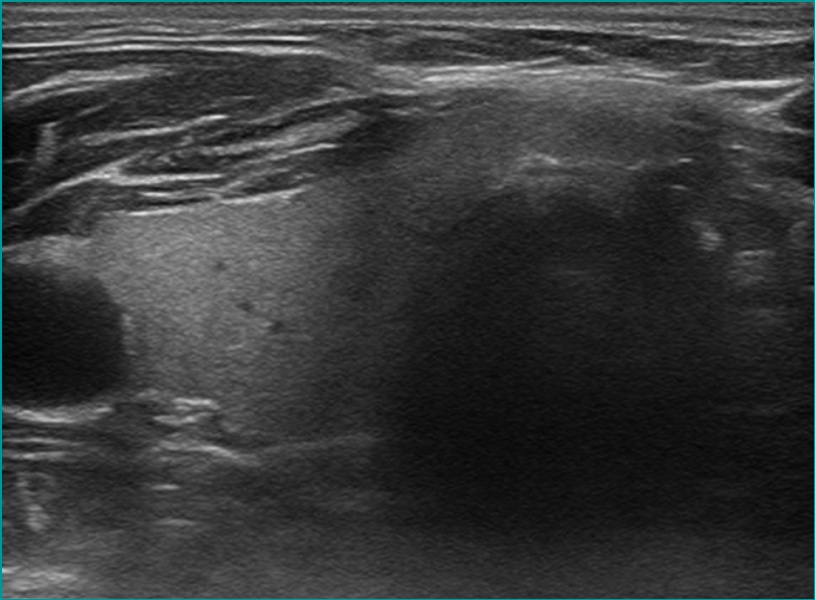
Thyroid and neck sonography.
Image 1: Grey-scale, transverse.
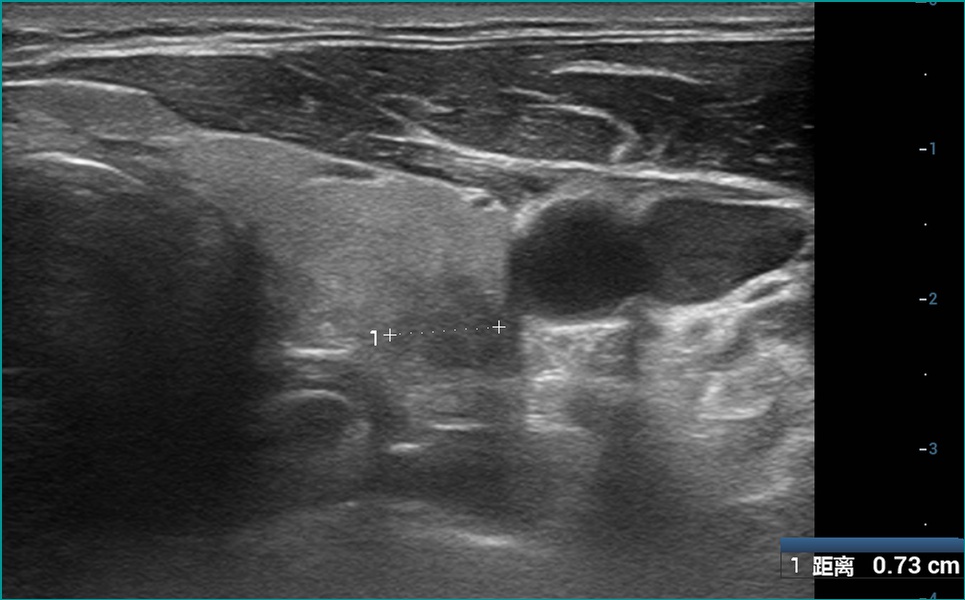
Image 2: Grey-scale, transverse, calipers placed.
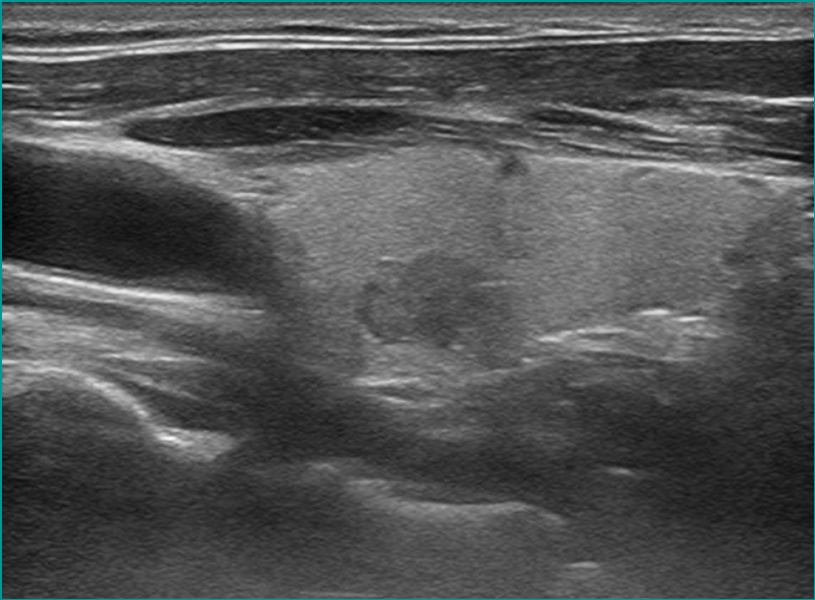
Image 3: Grey-scale.
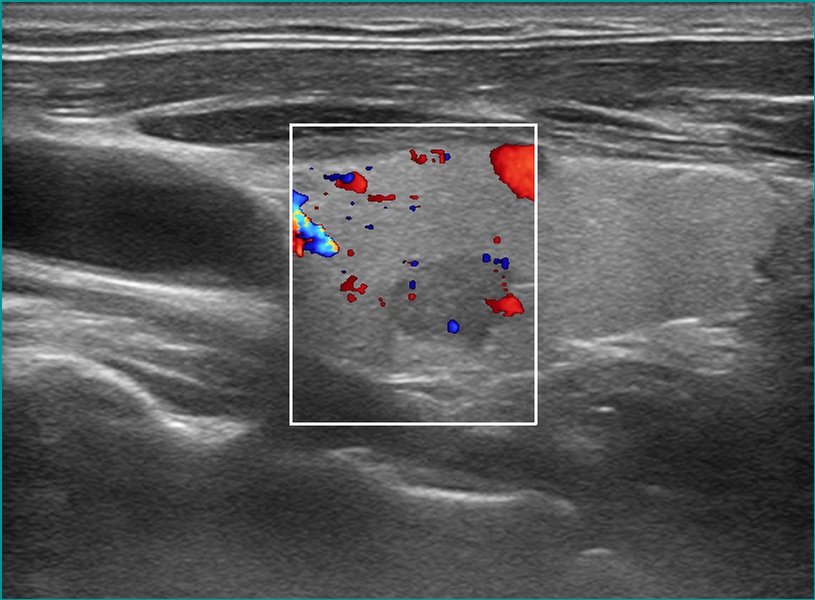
Image 4: Colour Doppler, longitudinal.
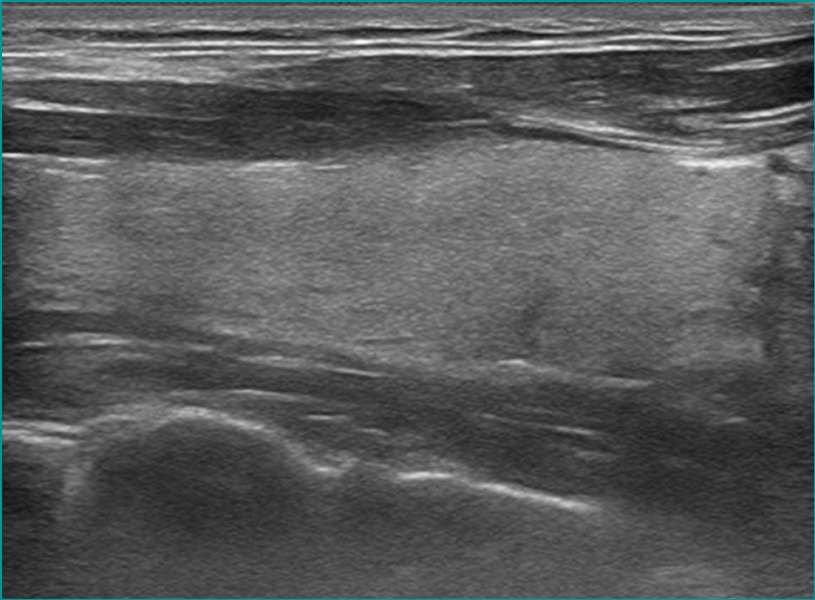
Image 5: Grey-scale, longitudinal.
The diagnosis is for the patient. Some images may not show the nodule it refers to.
Surgical histology: malignant.